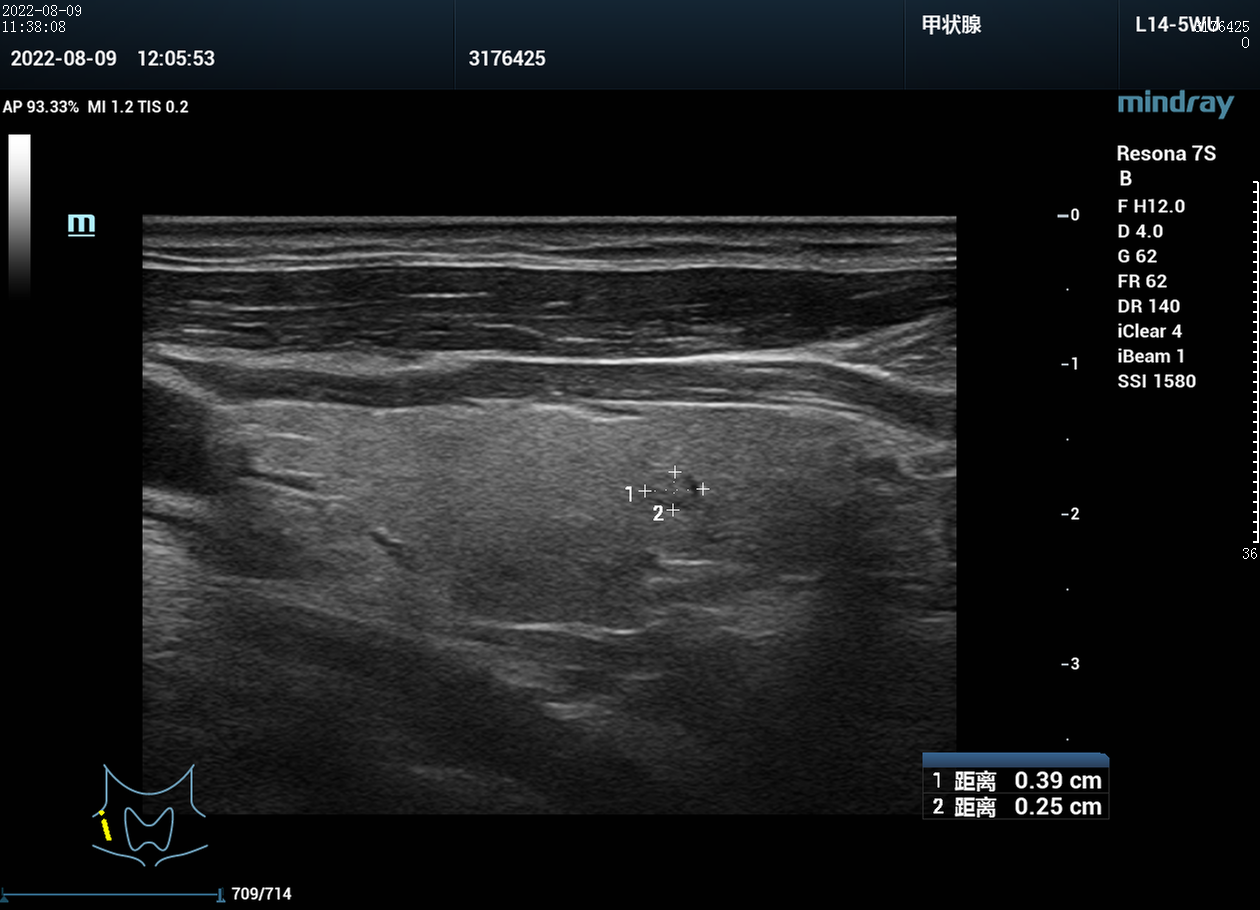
Ultrasound of the thyroid and neck.
Image 1: B-mode, longitudinal, calipers placed.
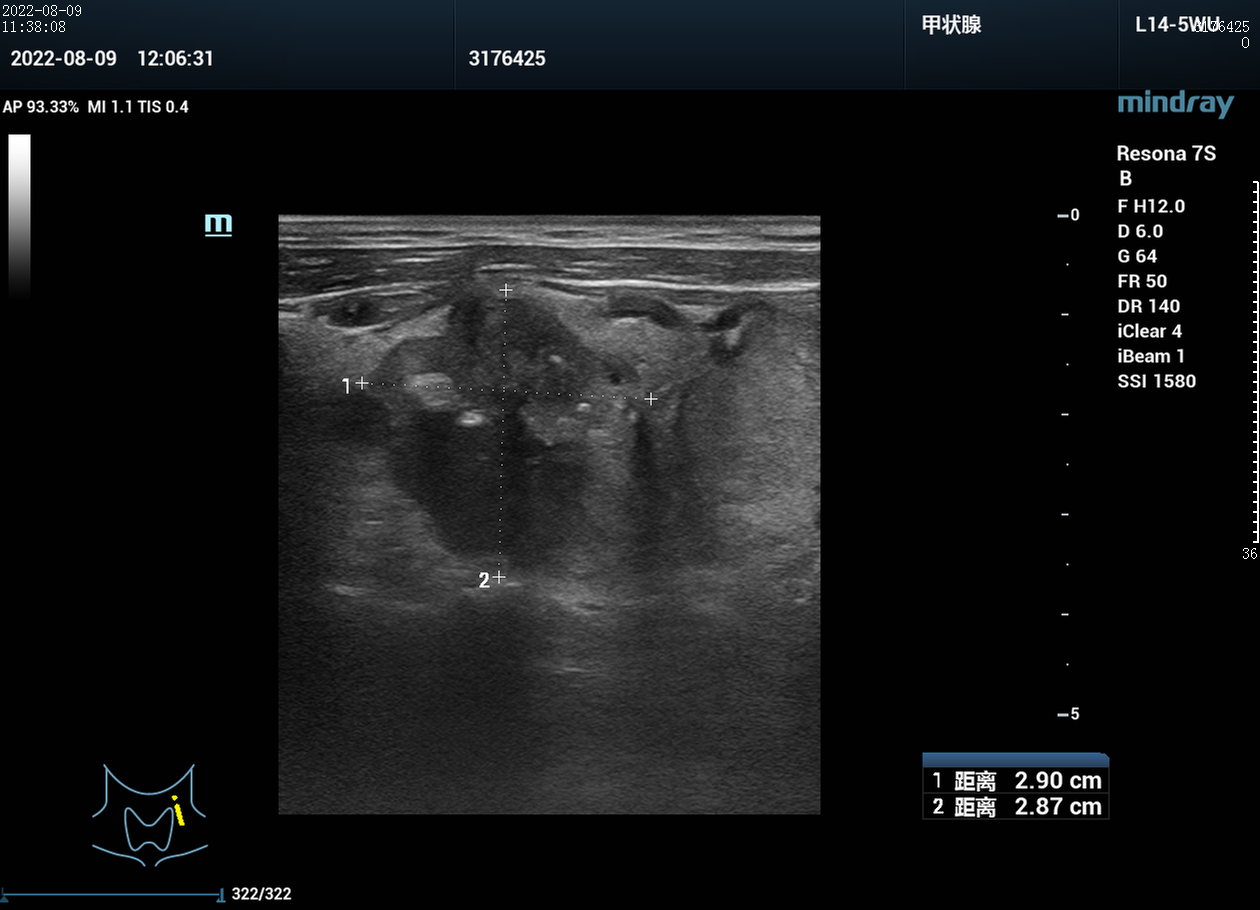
Image 2: B-mode, calipers placed.
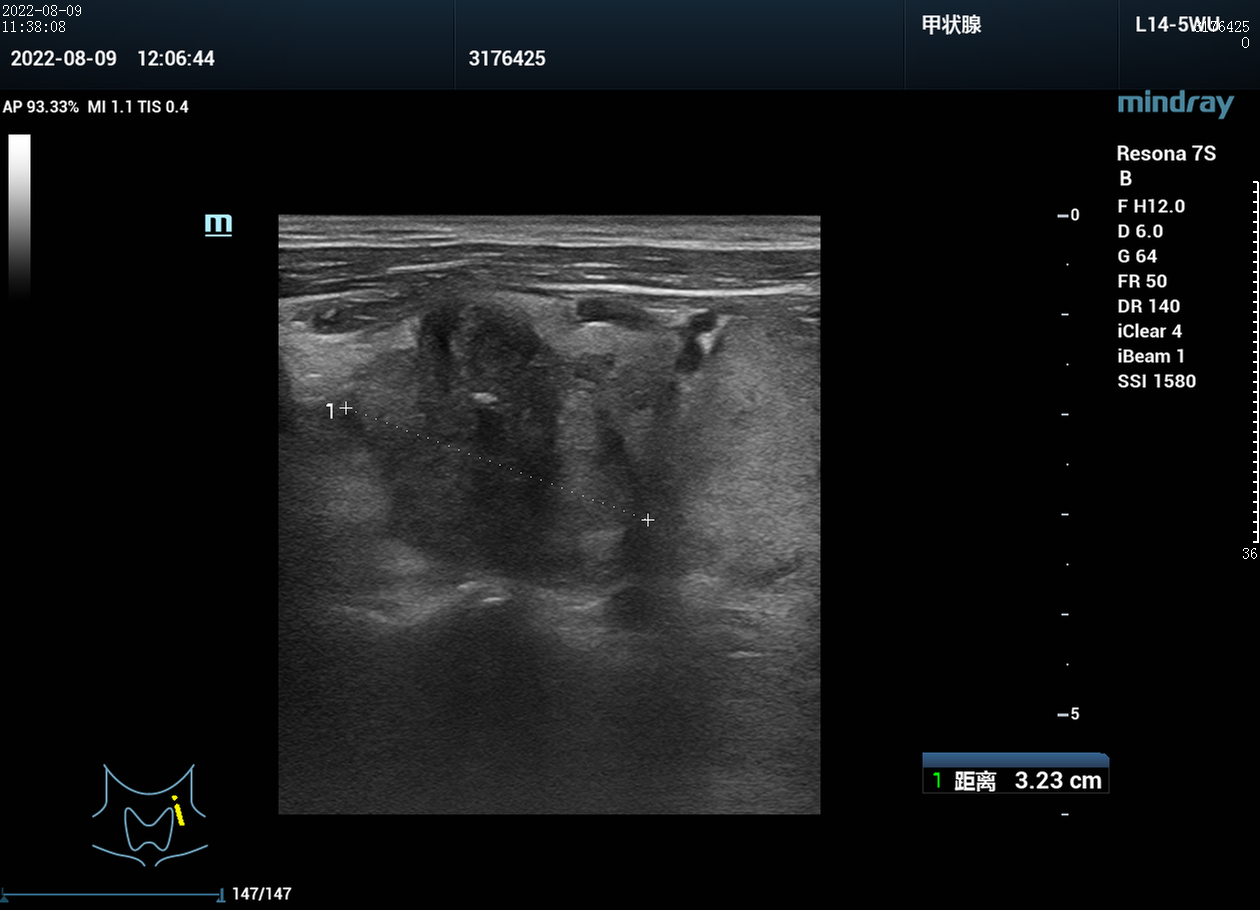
Image 3: B-mode, calipers placed.
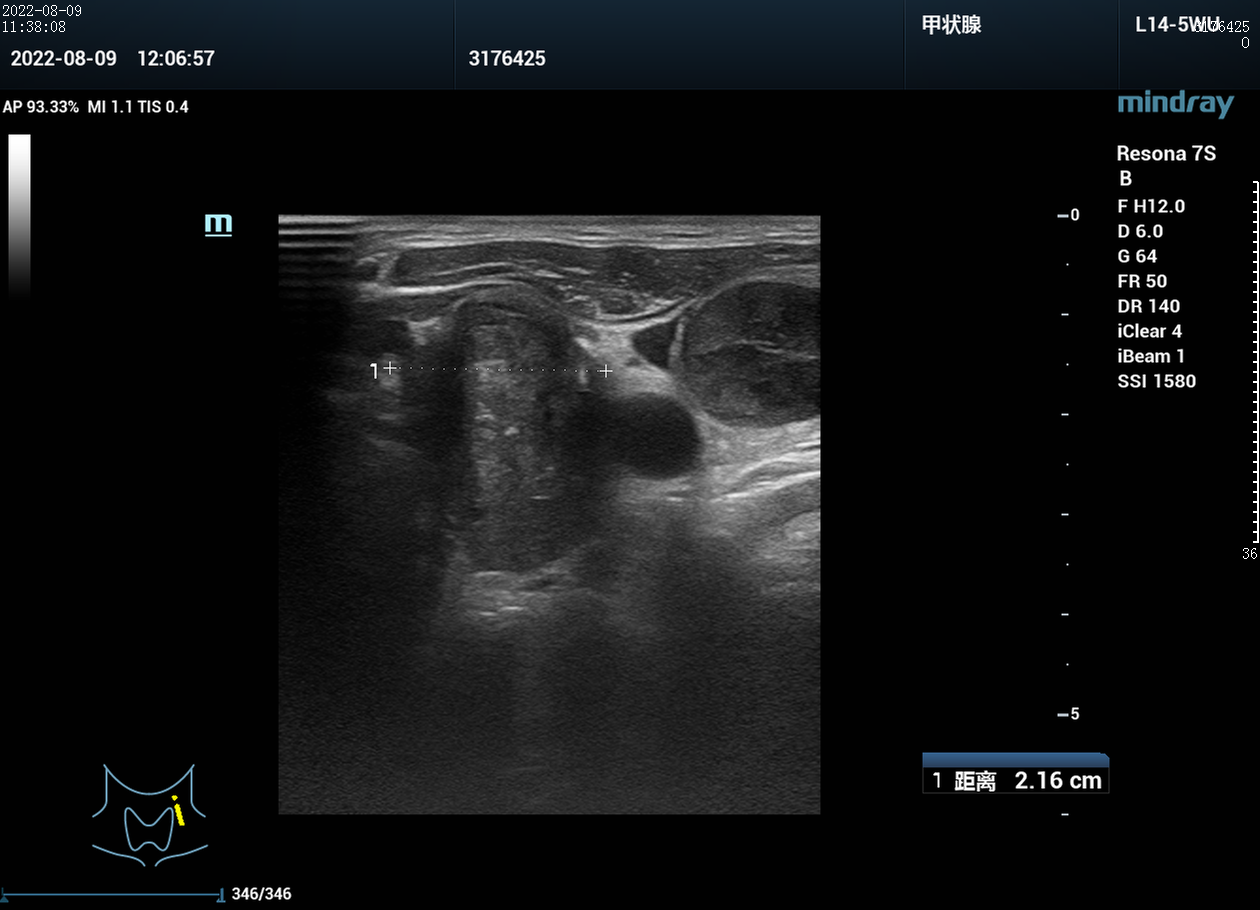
Image 4: B-mode, calipers placed.
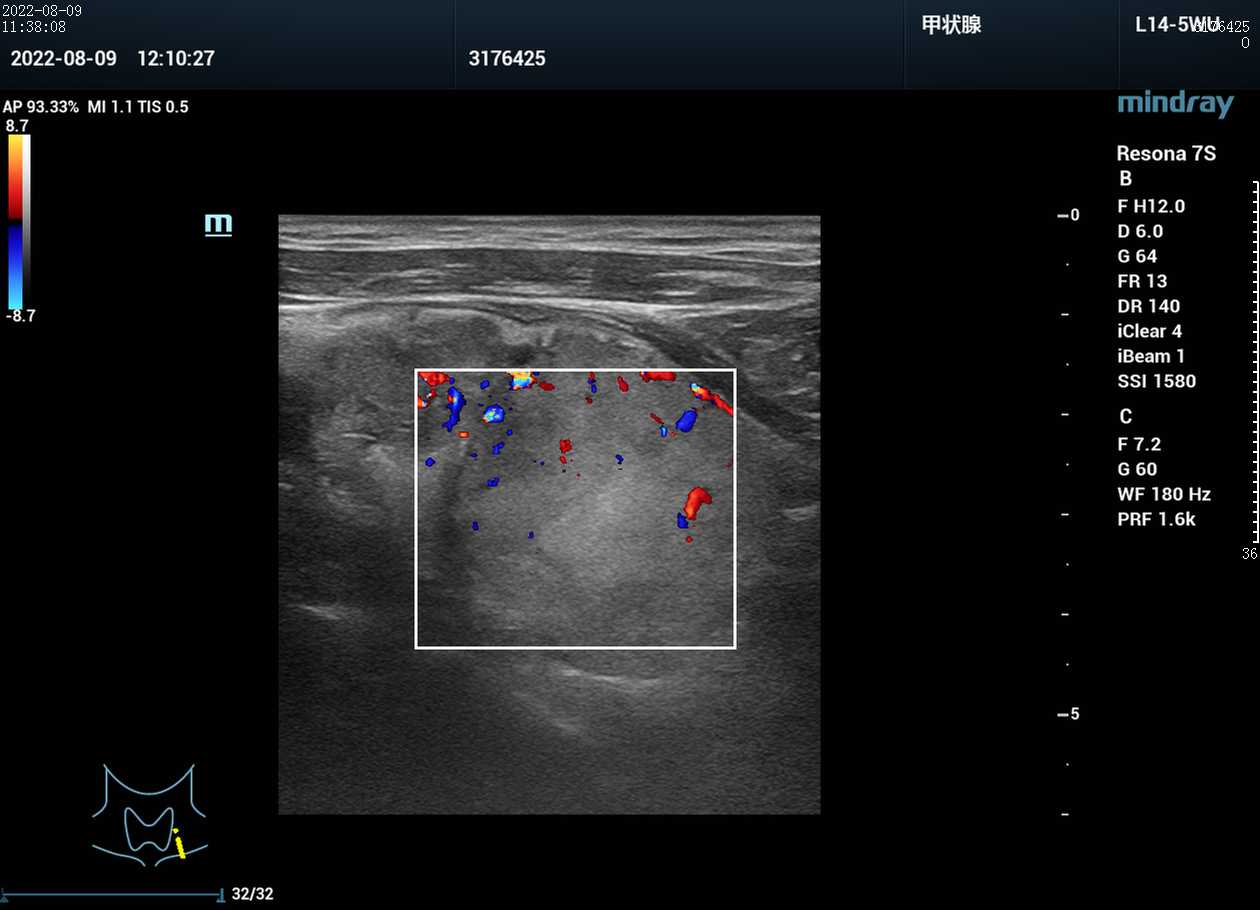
Image 5: Colour flow Doppler.
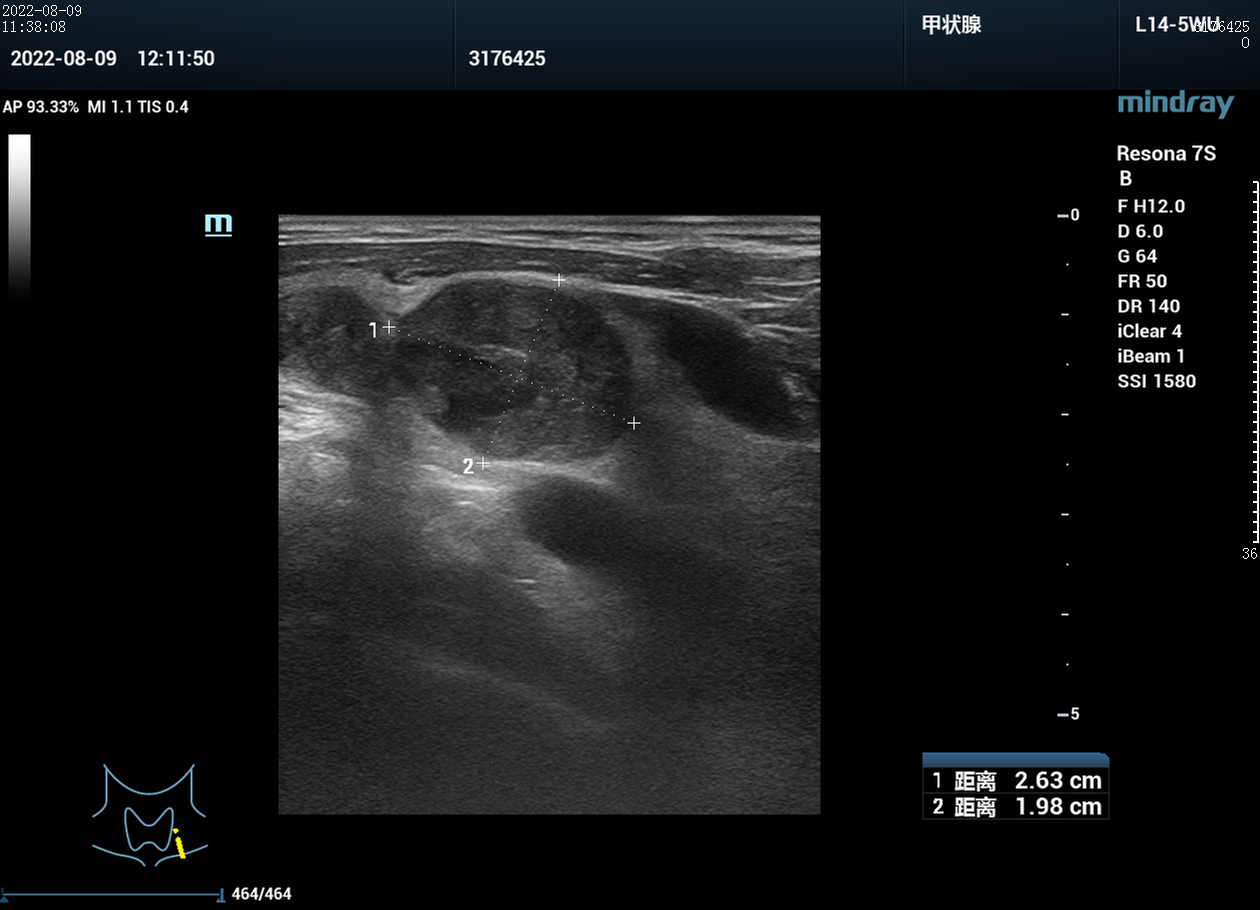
Image 6: B-mode, calipers placed.
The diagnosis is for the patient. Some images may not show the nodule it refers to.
Final histological diagnosis after thyroidectomy: malignant.